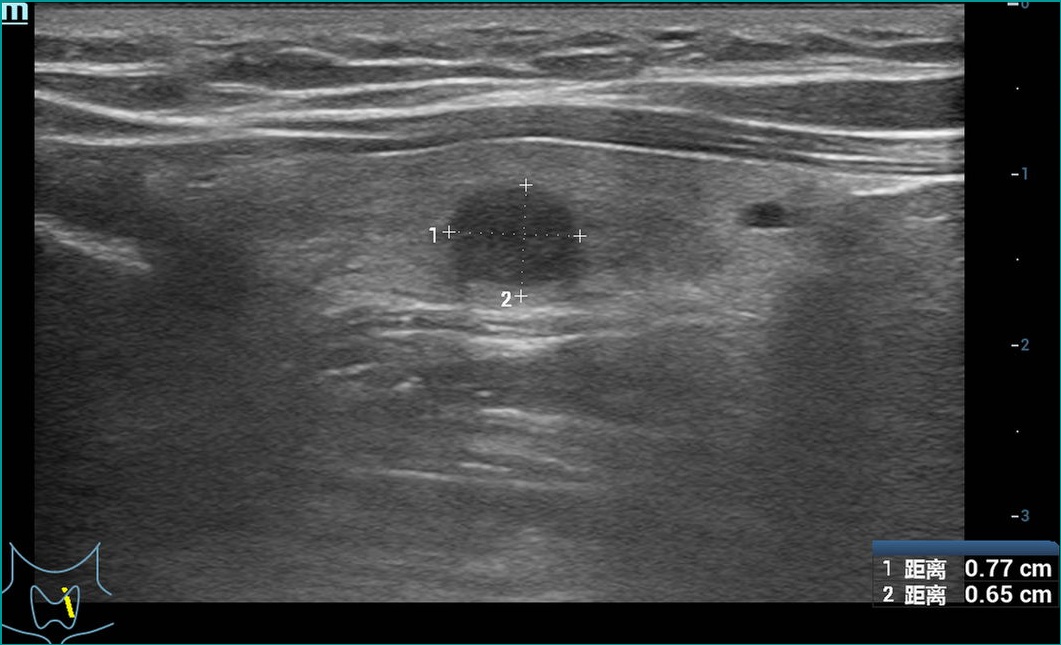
Thyroid sonography.
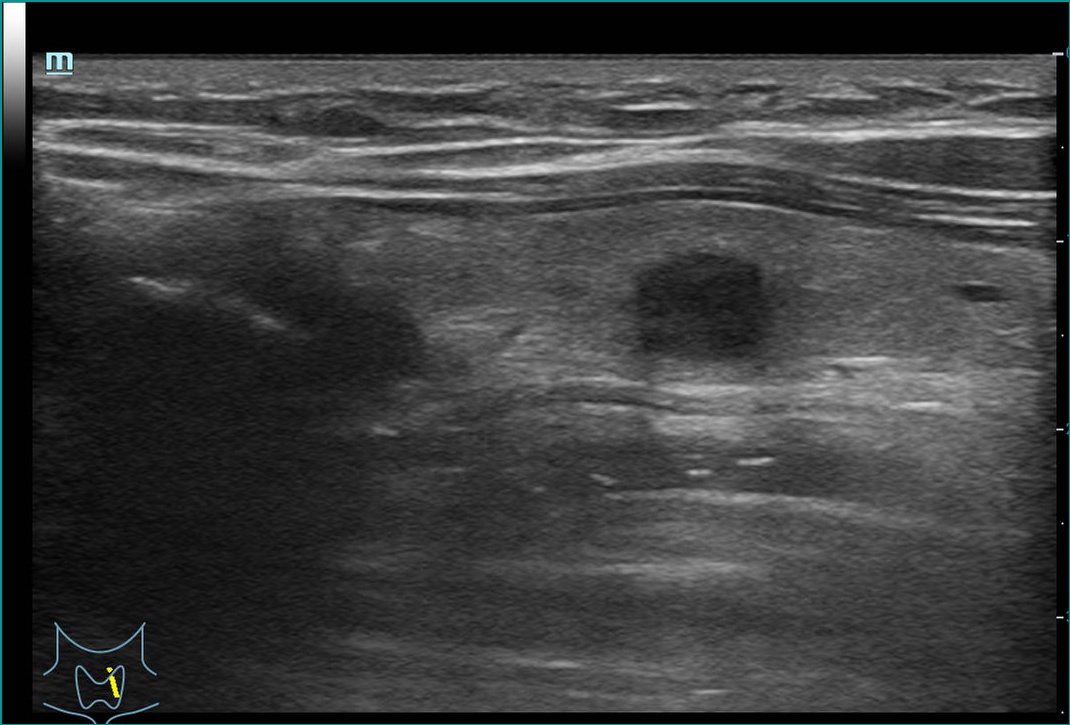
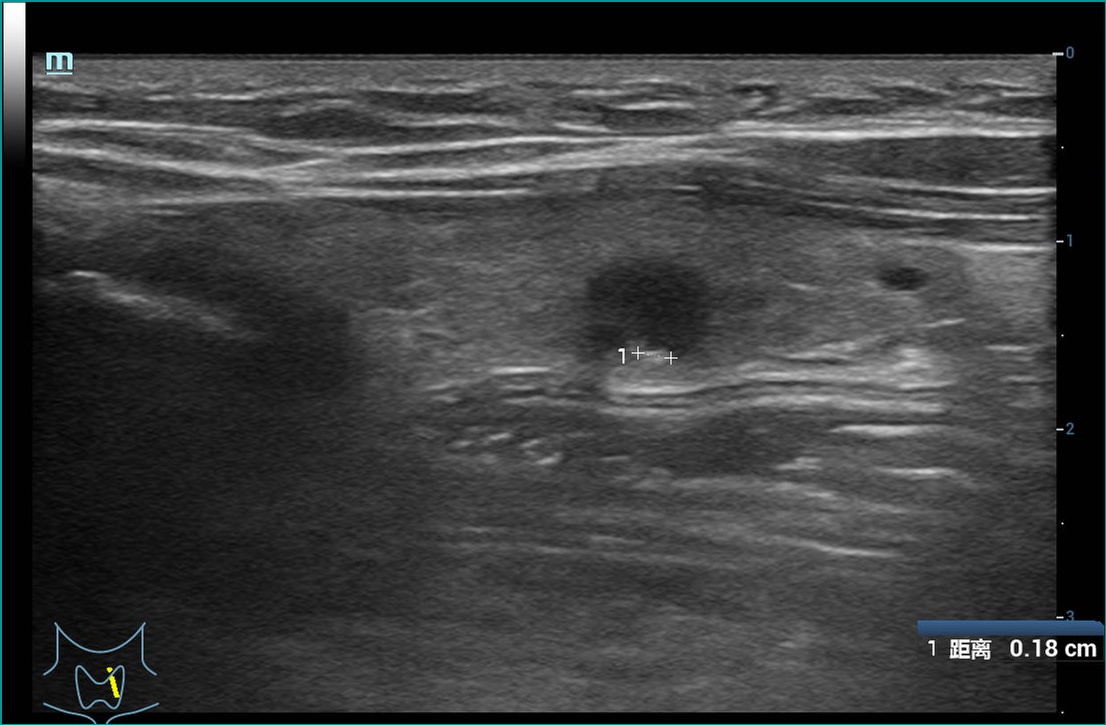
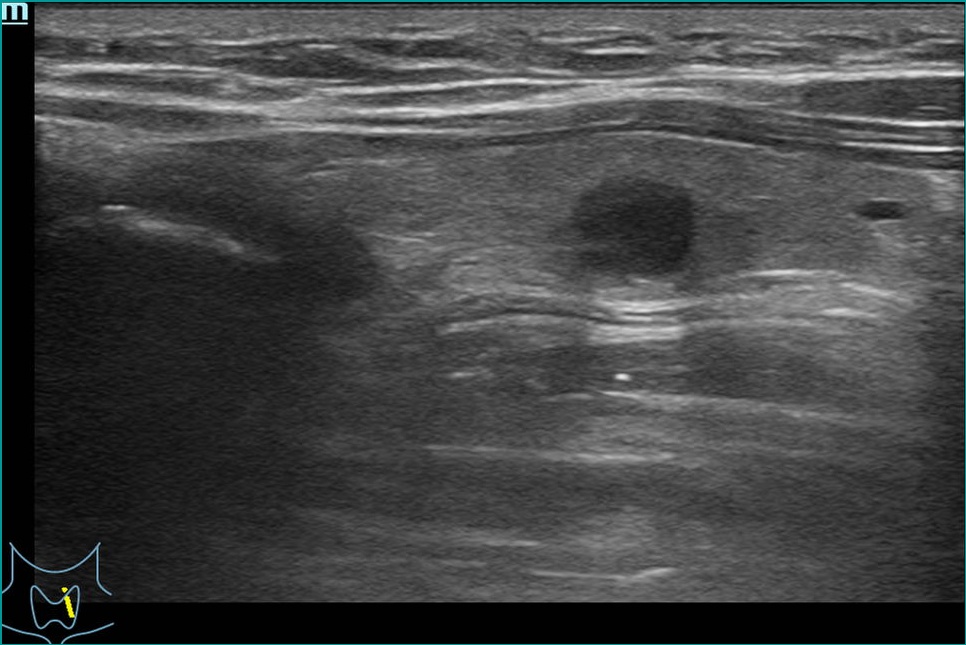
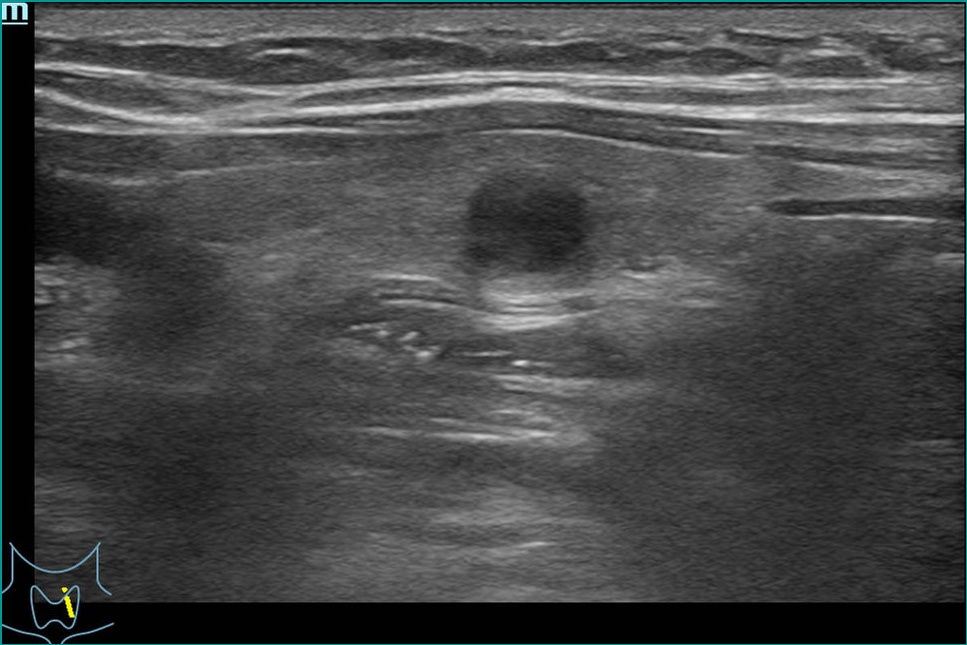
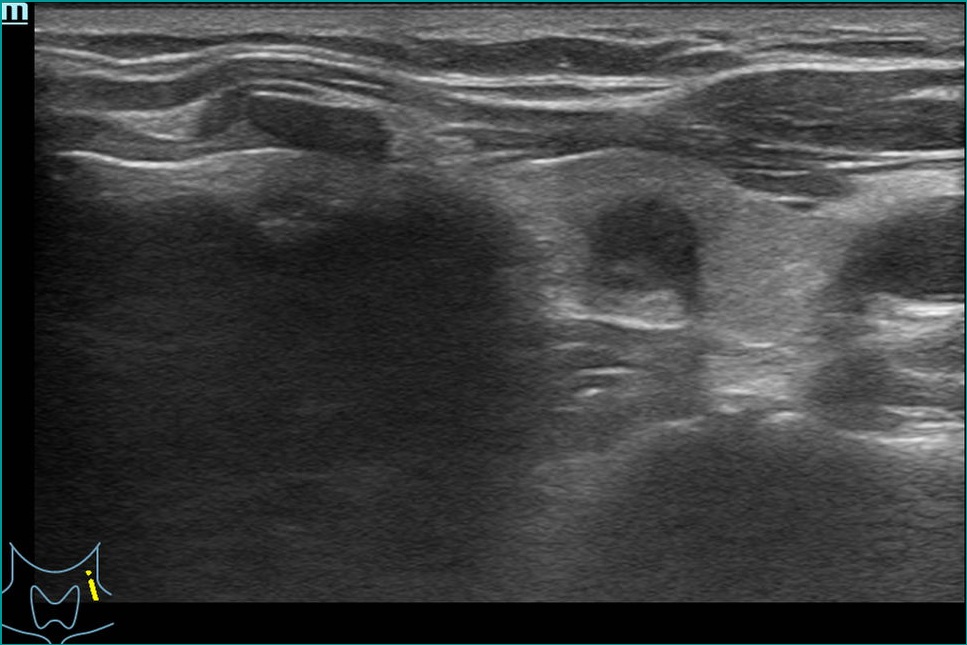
Grey-scale: all images. Longitudinal: images 2 and 3. Calipers on images 1 and 3.
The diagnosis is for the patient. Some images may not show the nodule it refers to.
The thyroid tissue removed at surgery was malignant on histology.